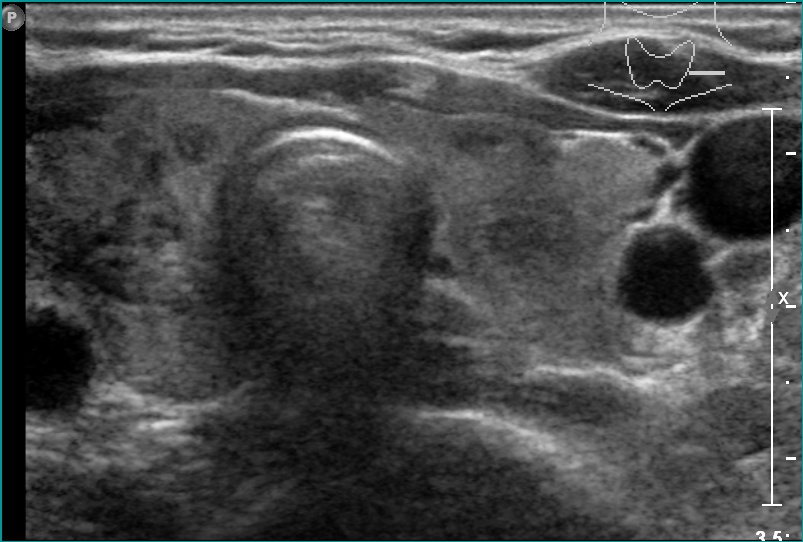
Neck ultrasound for thyroid disease.
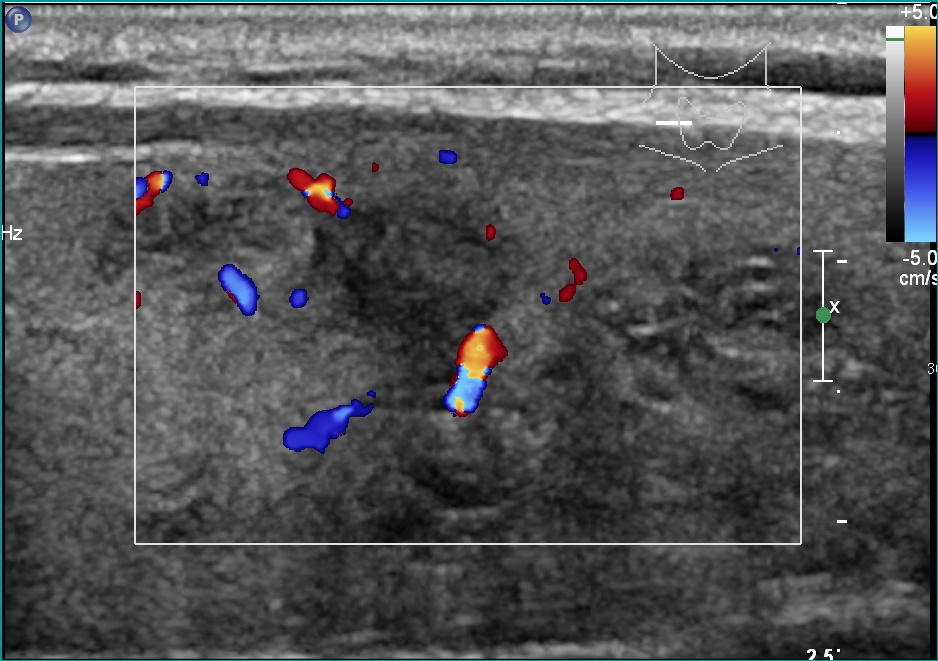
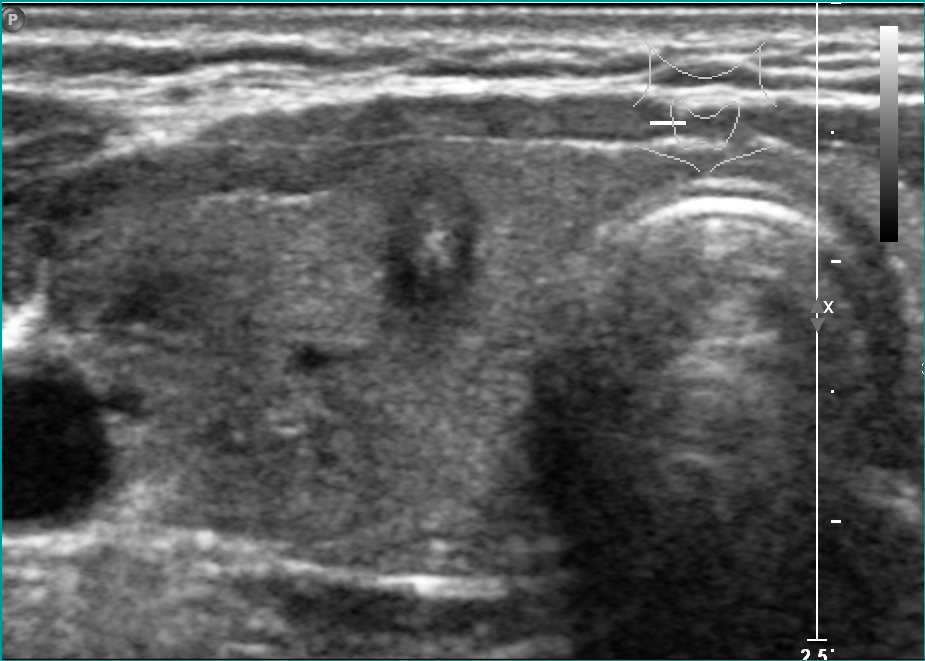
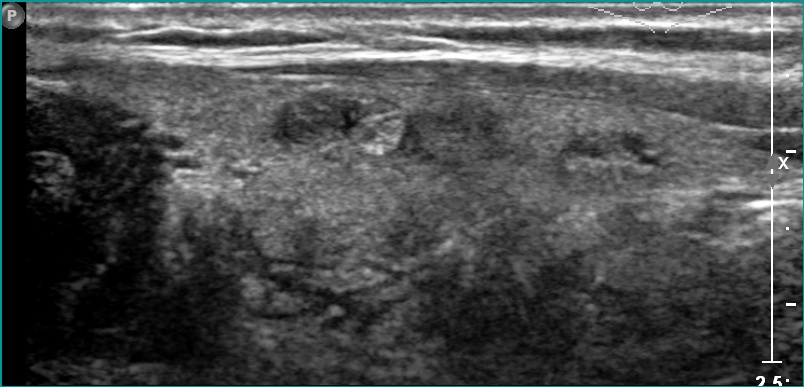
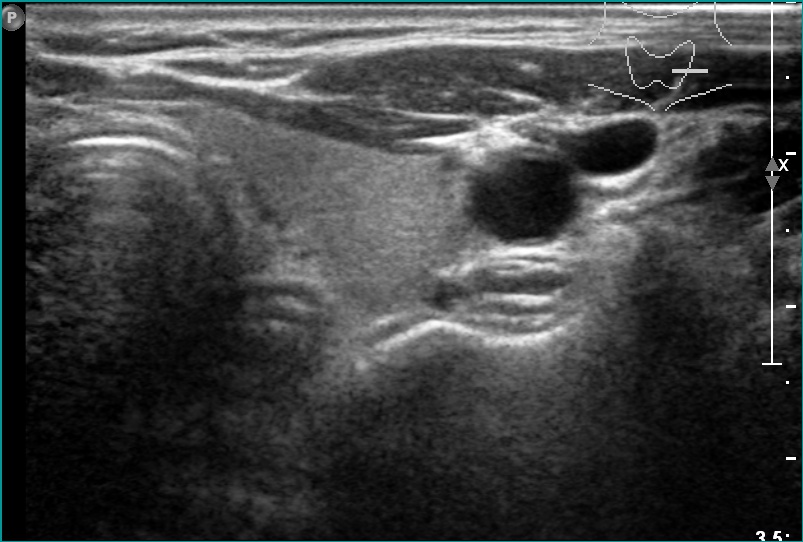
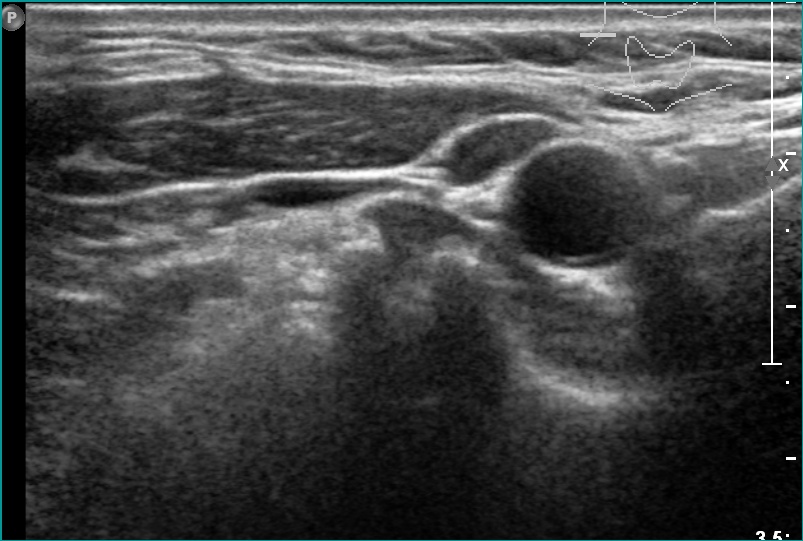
B-mode: images 1, 3, 4, 5 and 6. Colour Doppler: image 2. Transverse: images 1, 3 and 5. Longitudinal: image 4. No calipers are shown.
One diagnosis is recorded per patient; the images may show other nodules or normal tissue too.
Postoperative pathology: malignant.